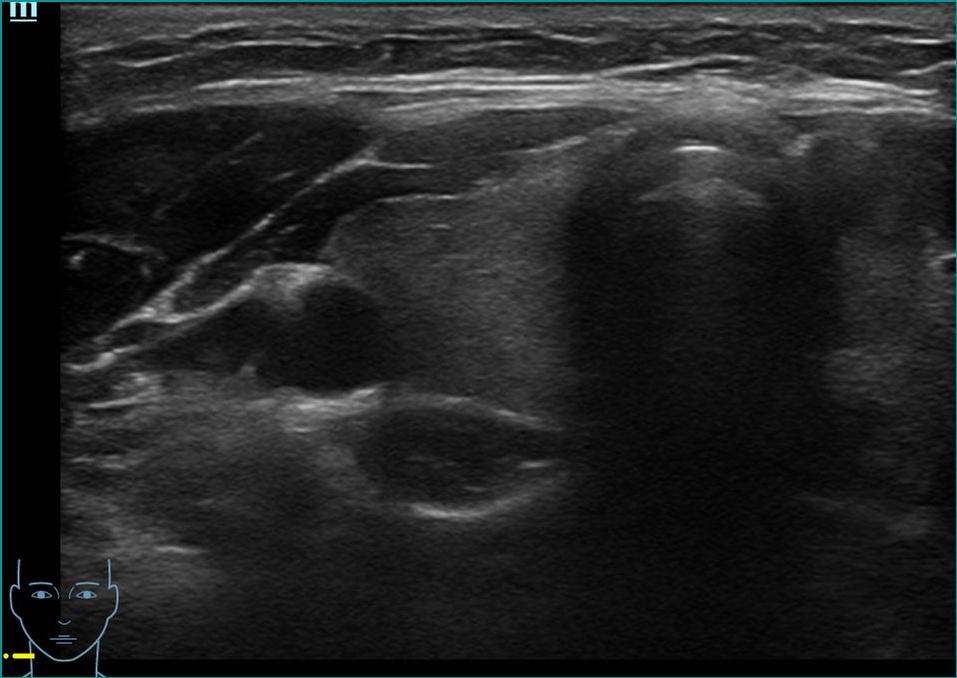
Thyroid ultrasound examination, with neck views.
Image 1: B-mode.
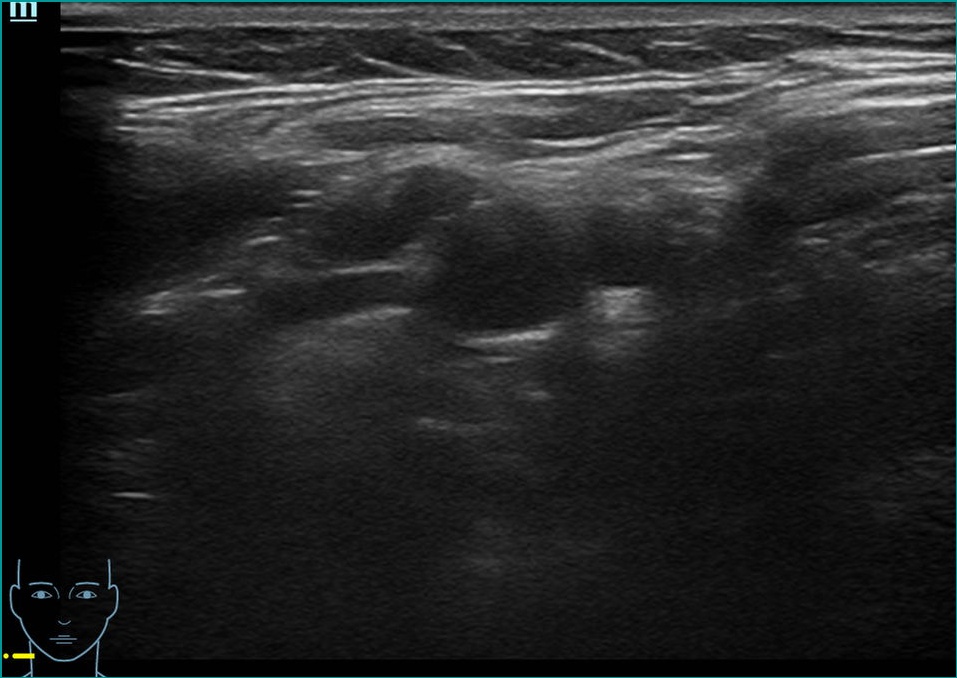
Image 2: B-mode.
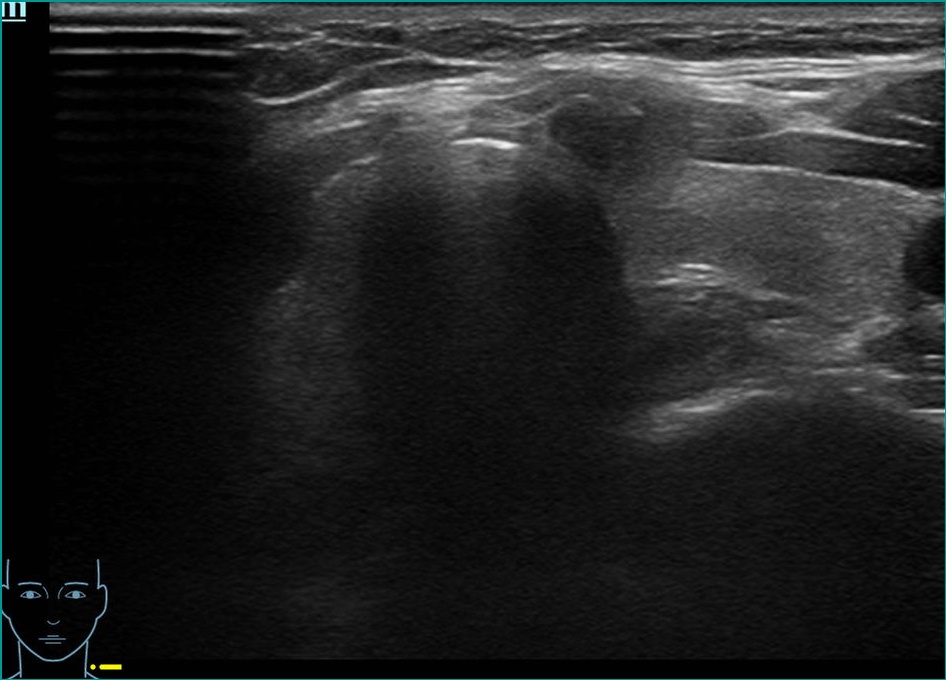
Image 3: B-mode, transverse.
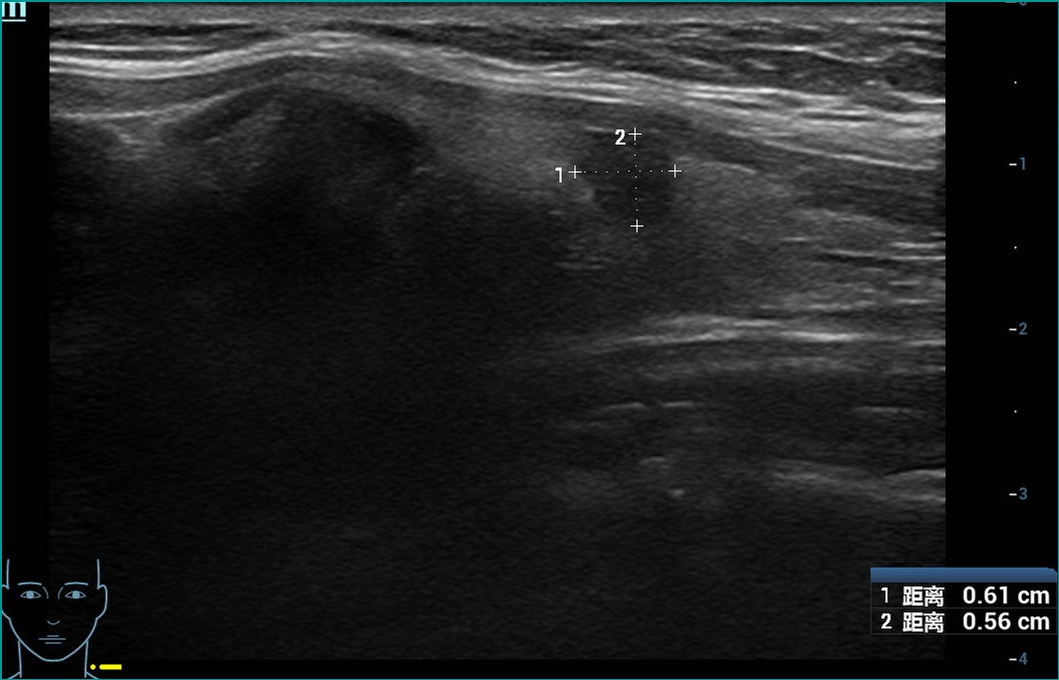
Image 4: B-mode, calipers placed.
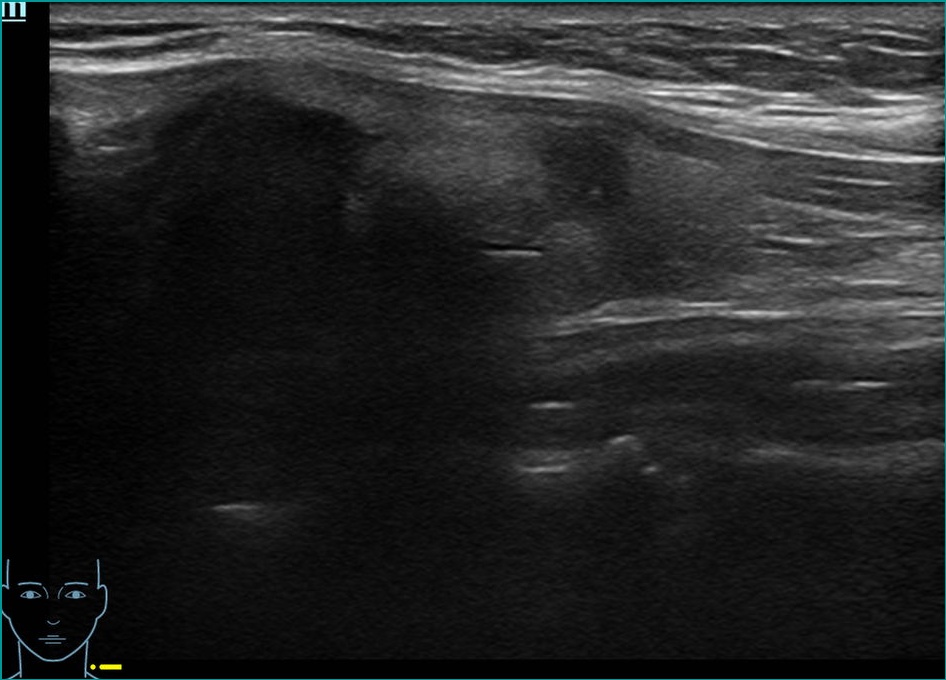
Image 5: B-mode.
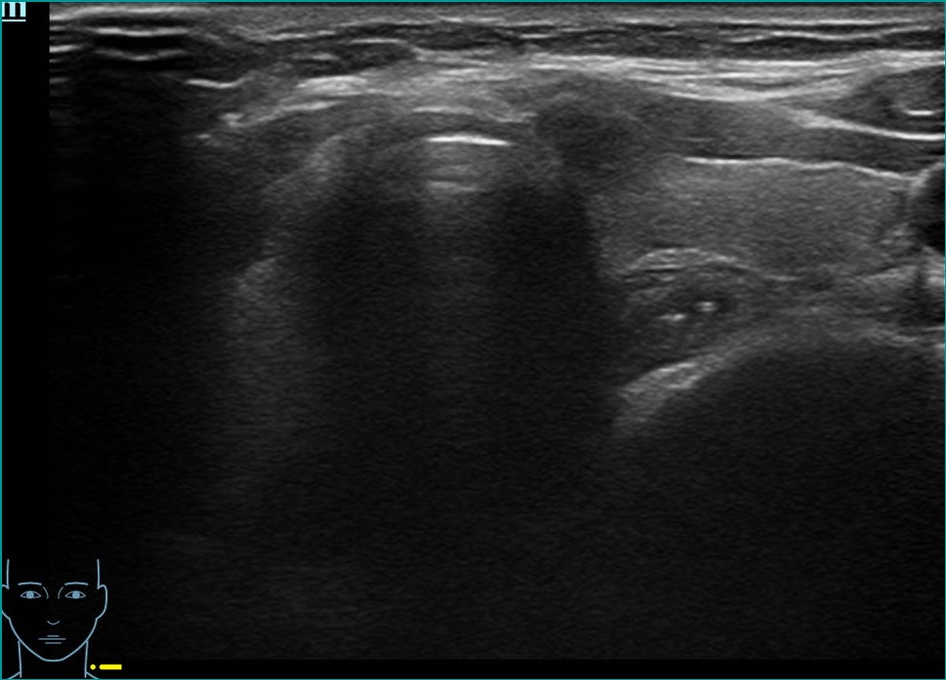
Image 6: B-mode, transverse.
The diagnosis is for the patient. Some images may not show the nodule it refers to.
Final histological diagnosis after thyroidectomy: malignant.